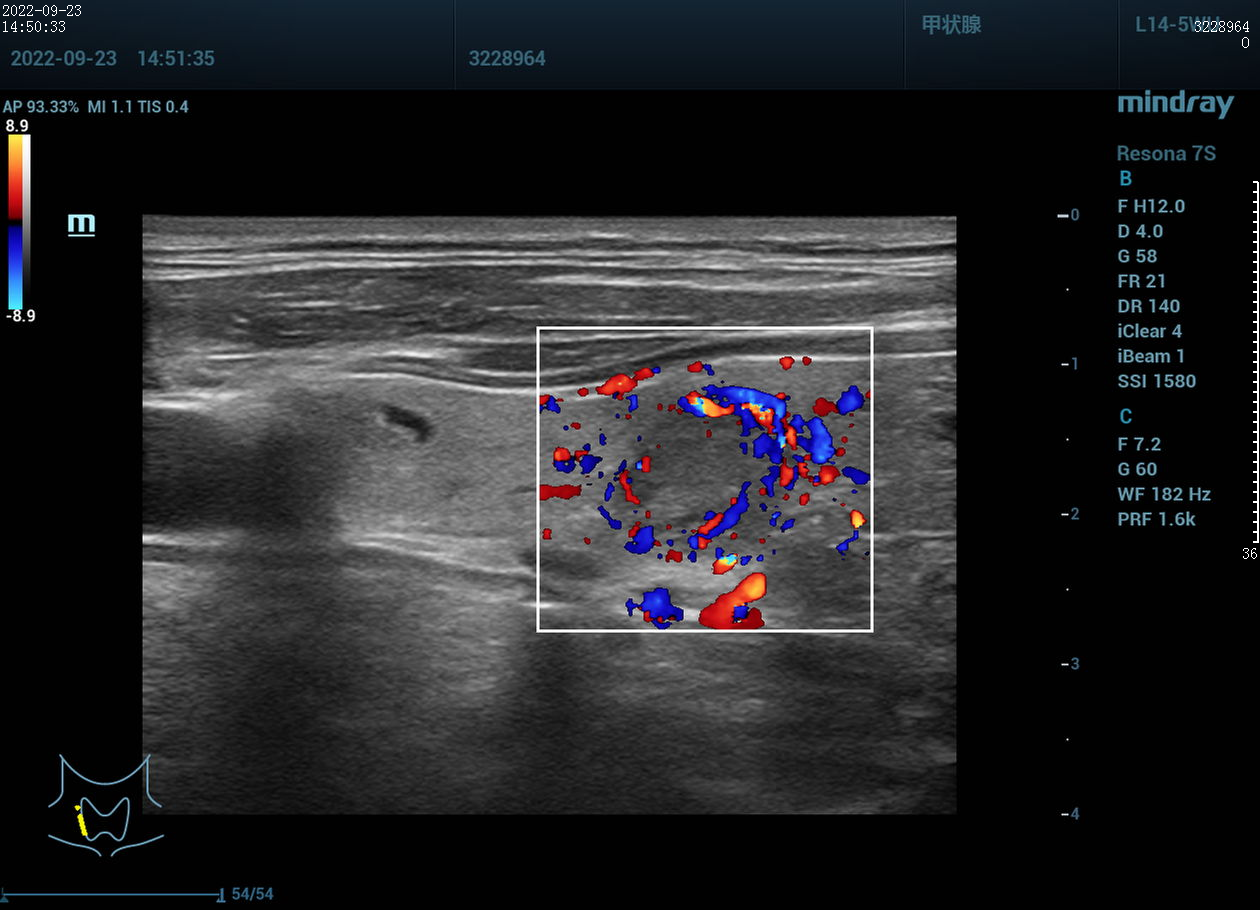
Neck ultrasound for thyroid disease.
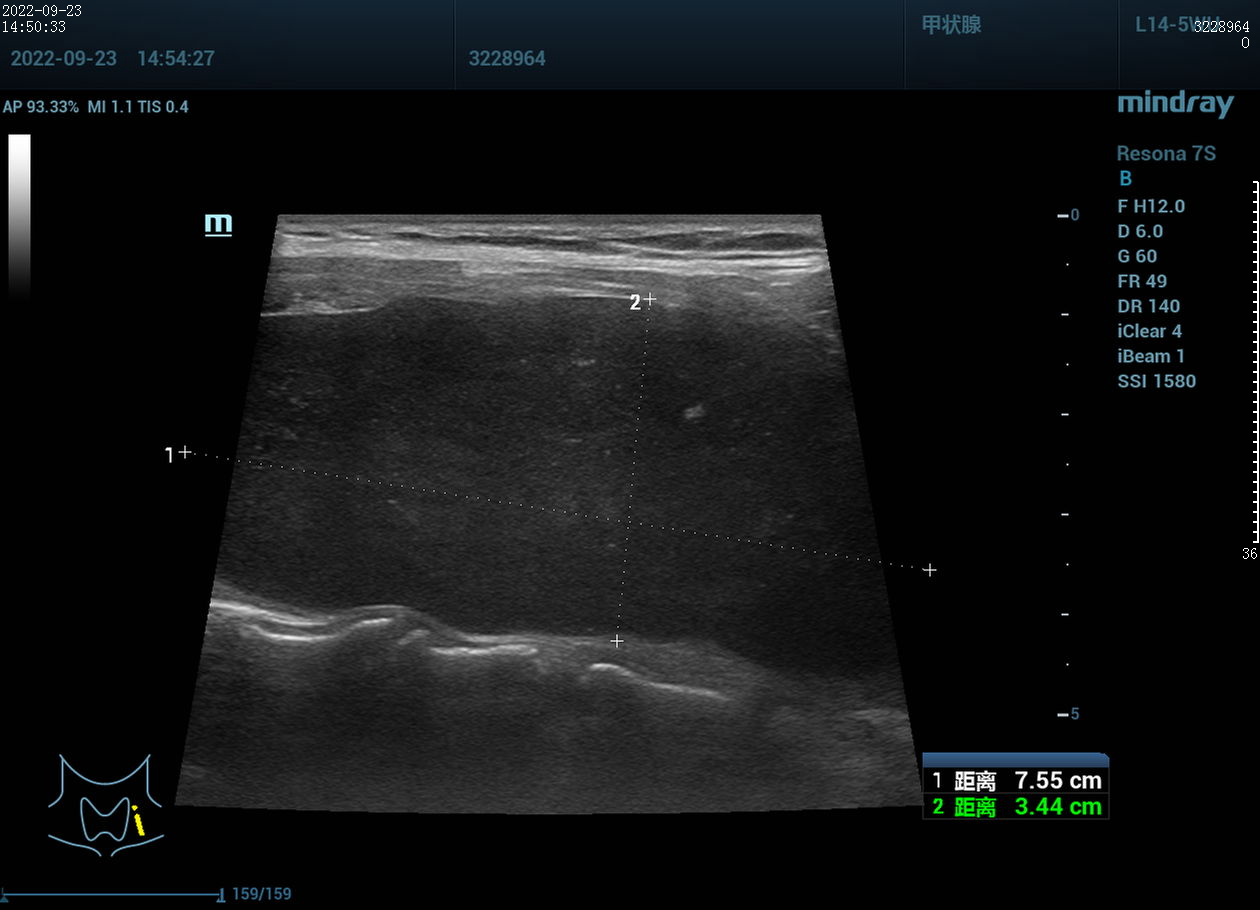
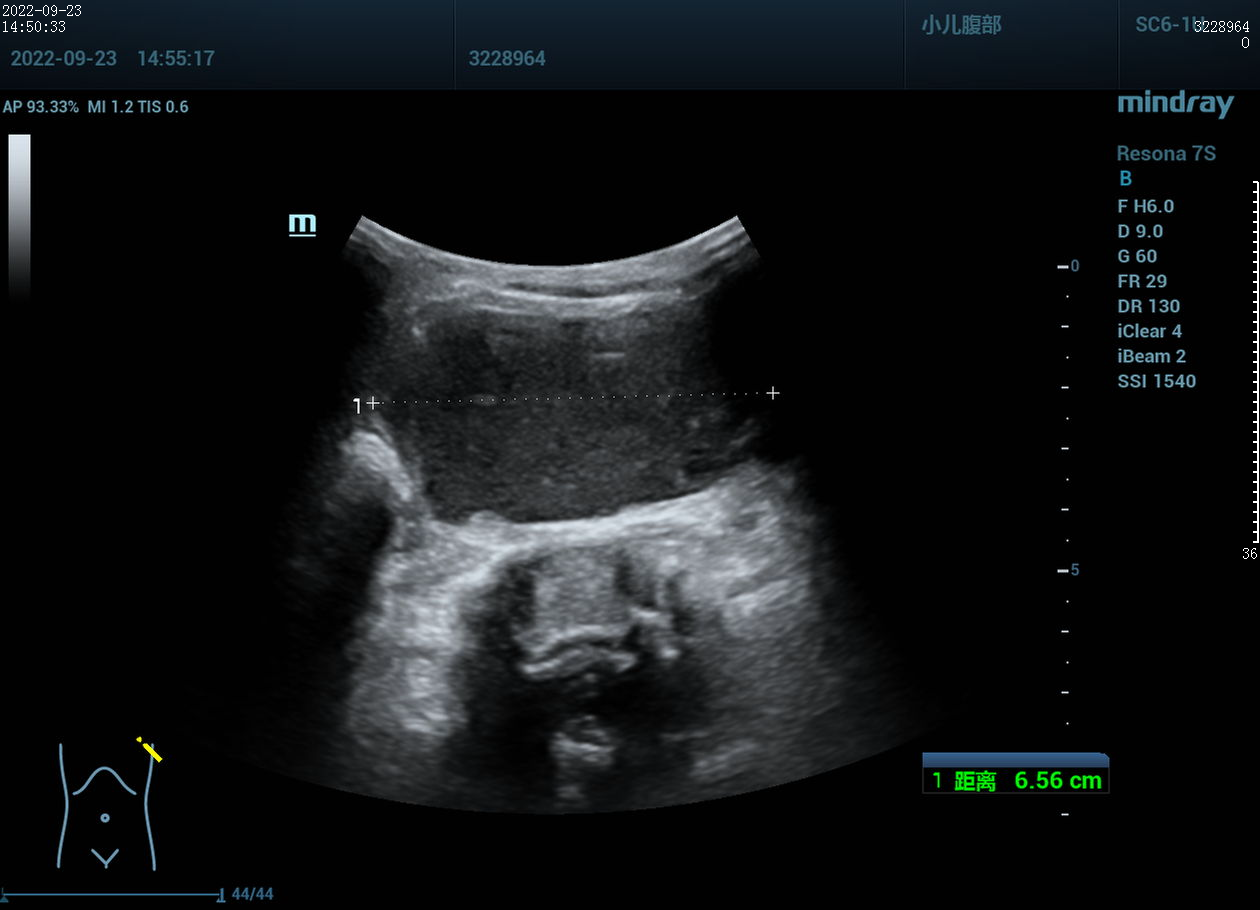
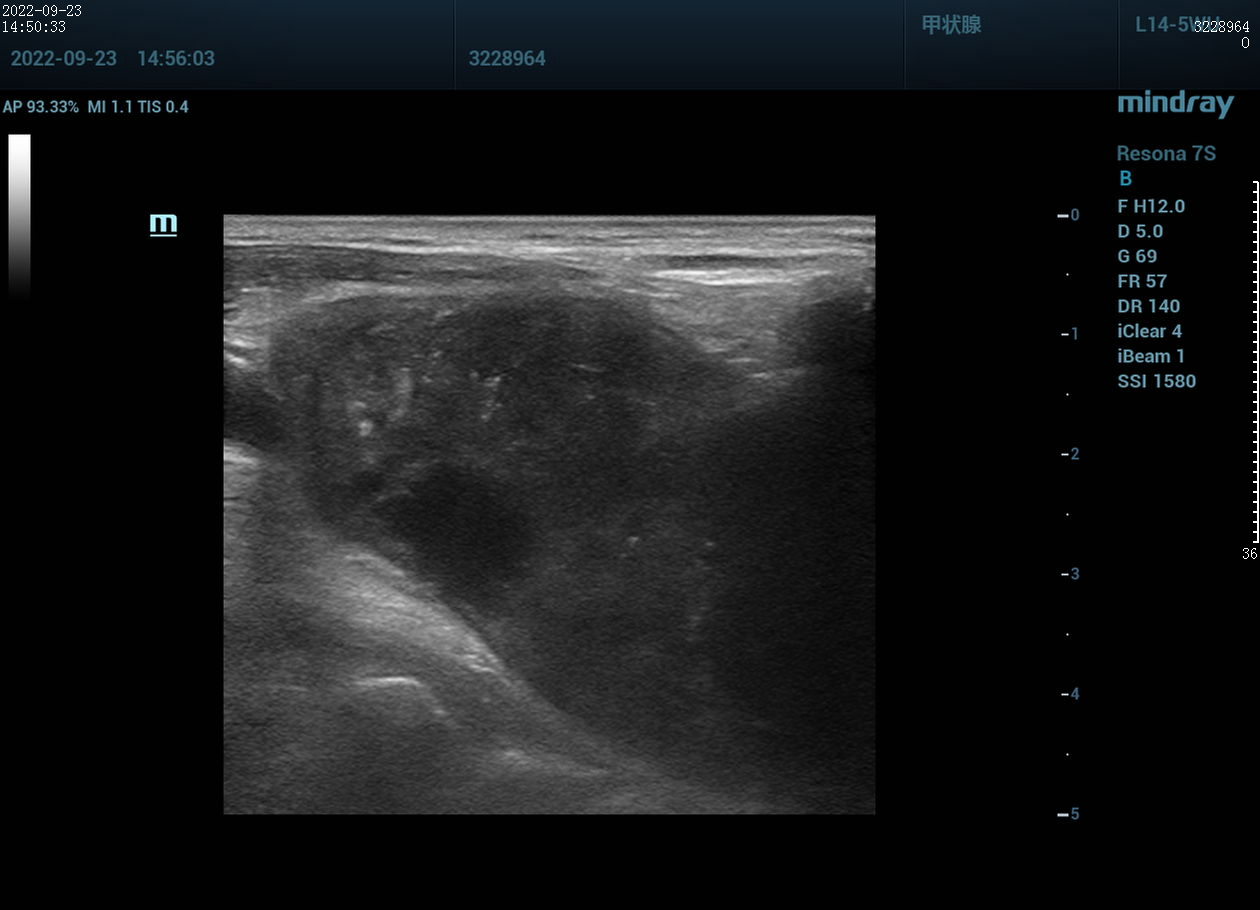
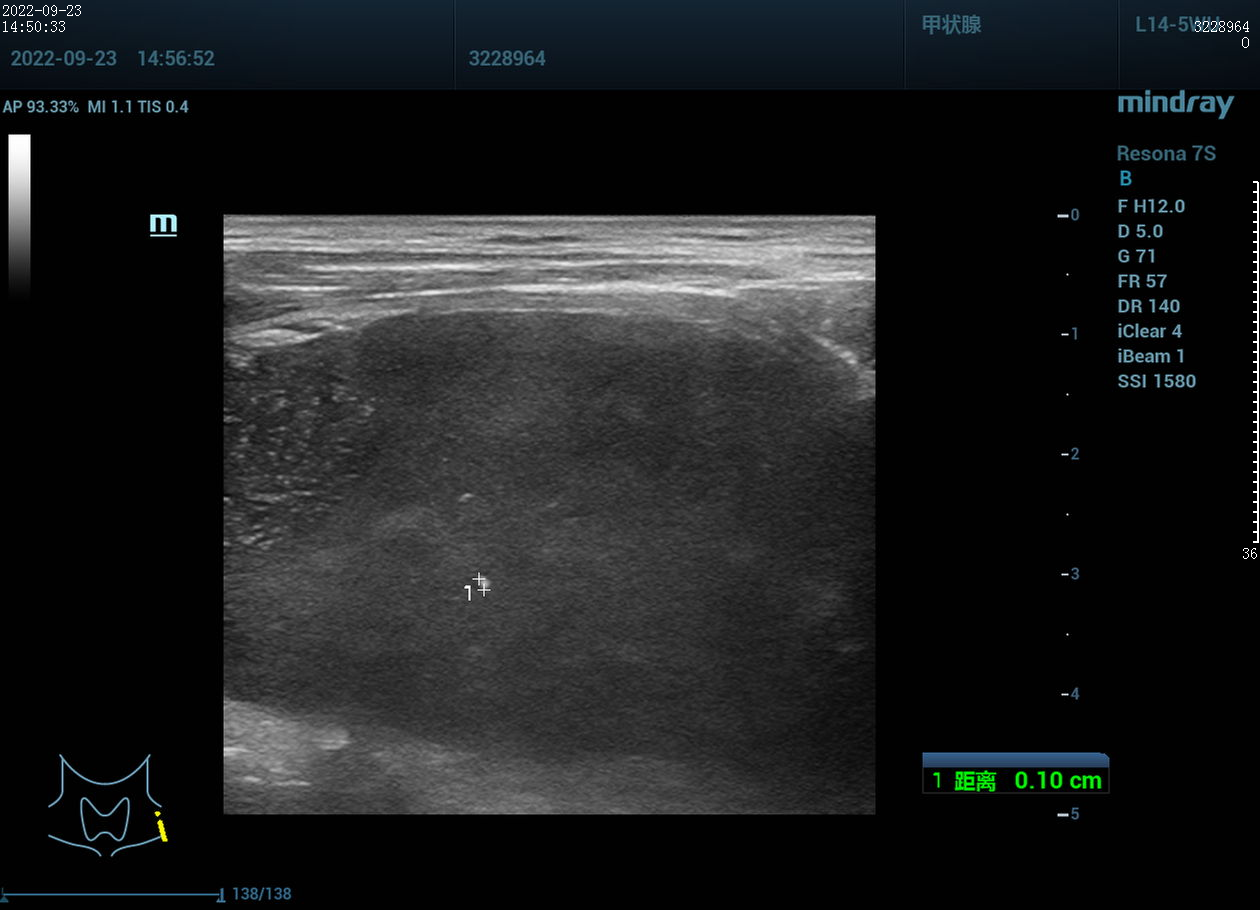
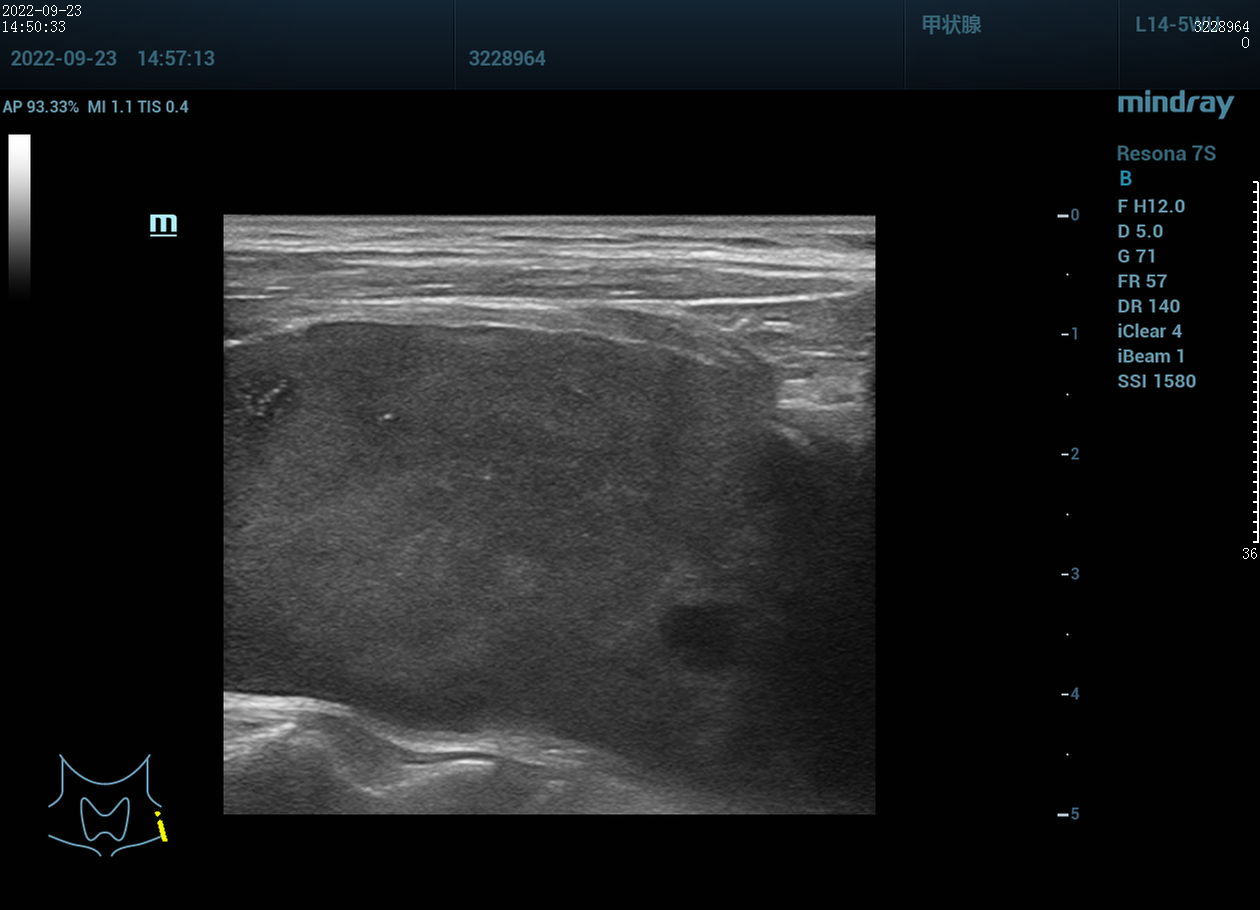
Grey-scale: images 2, 3, 4, 5 and 6. Colour Doppler: image 1. Longitudinal: image 6. Calipers on images 2, 3 and 5.
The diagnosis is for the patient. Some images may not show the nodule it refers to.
Final histological diagnosis after thyroidectomy: benign.